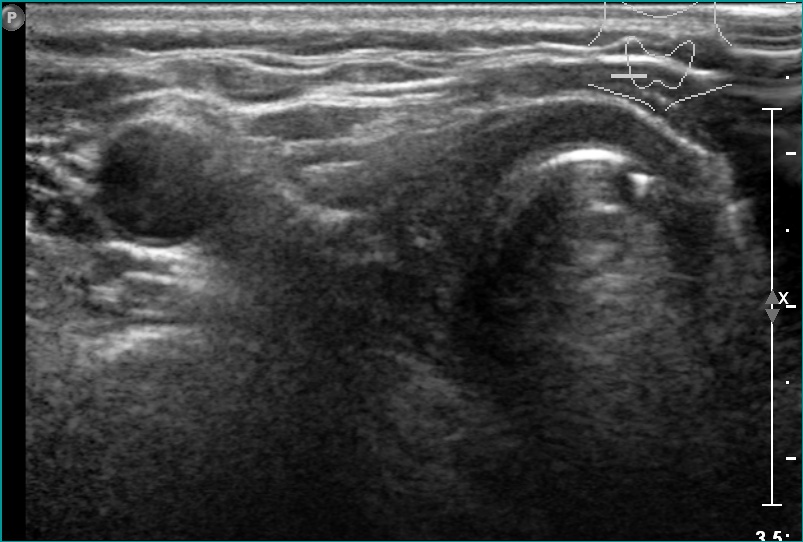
Ultrasound of the thyroid and neck.
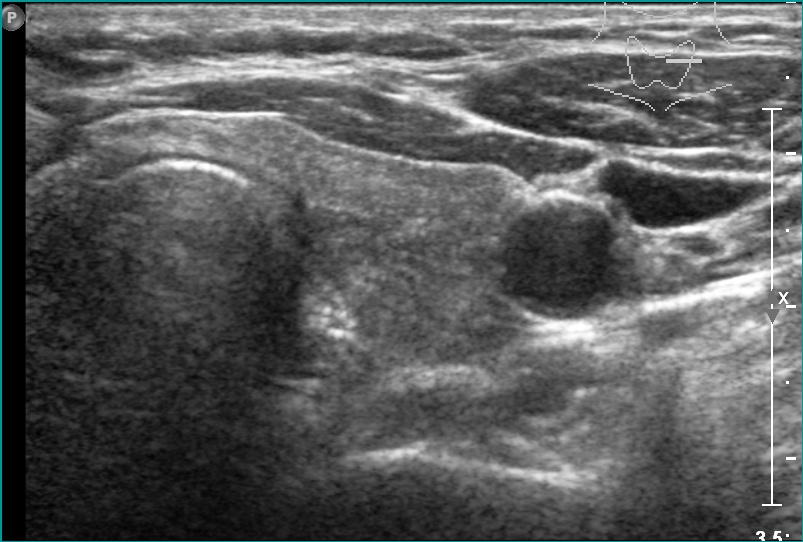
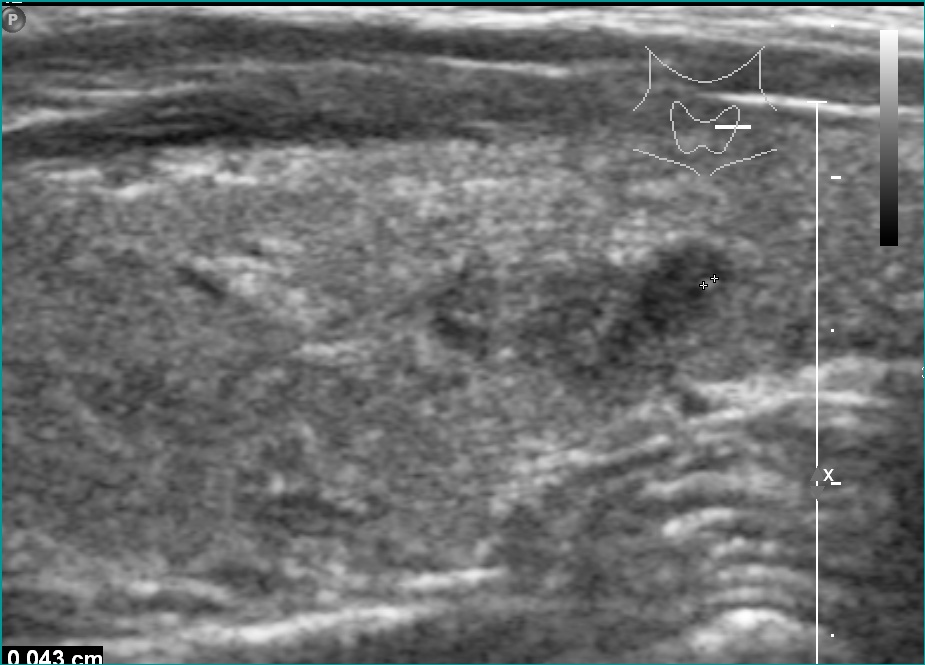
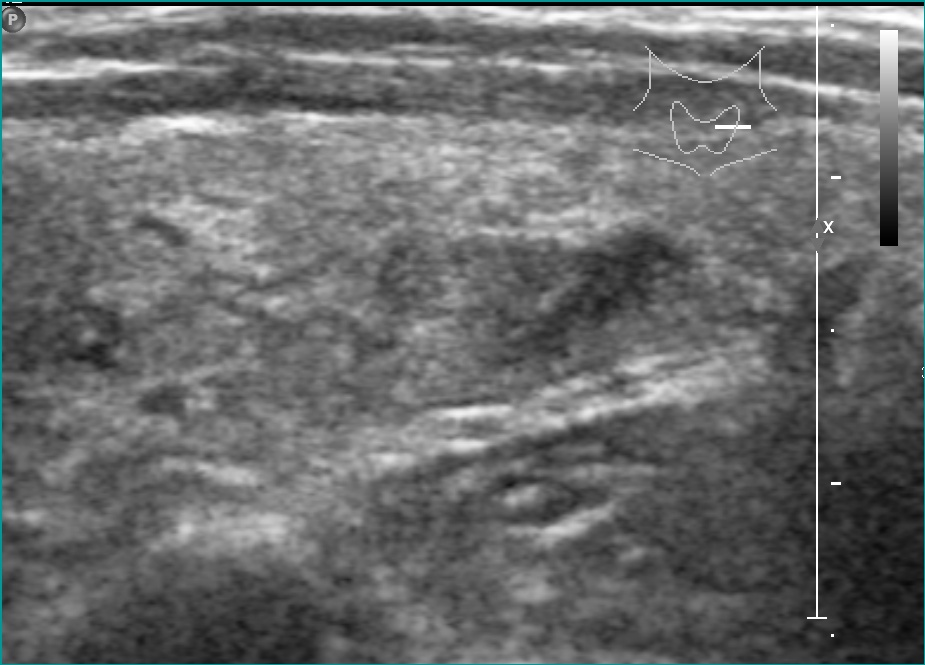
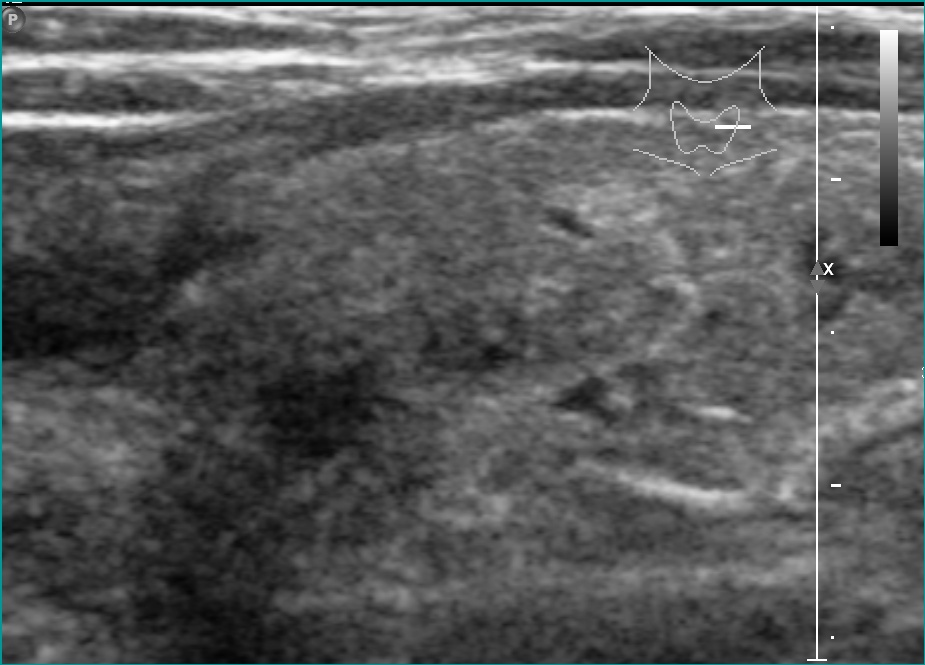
Grey-scale: all images. Transverse: all images. Calipers on image 3.
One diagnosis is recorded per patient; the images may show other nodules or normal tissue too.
Pathology outcome: benign.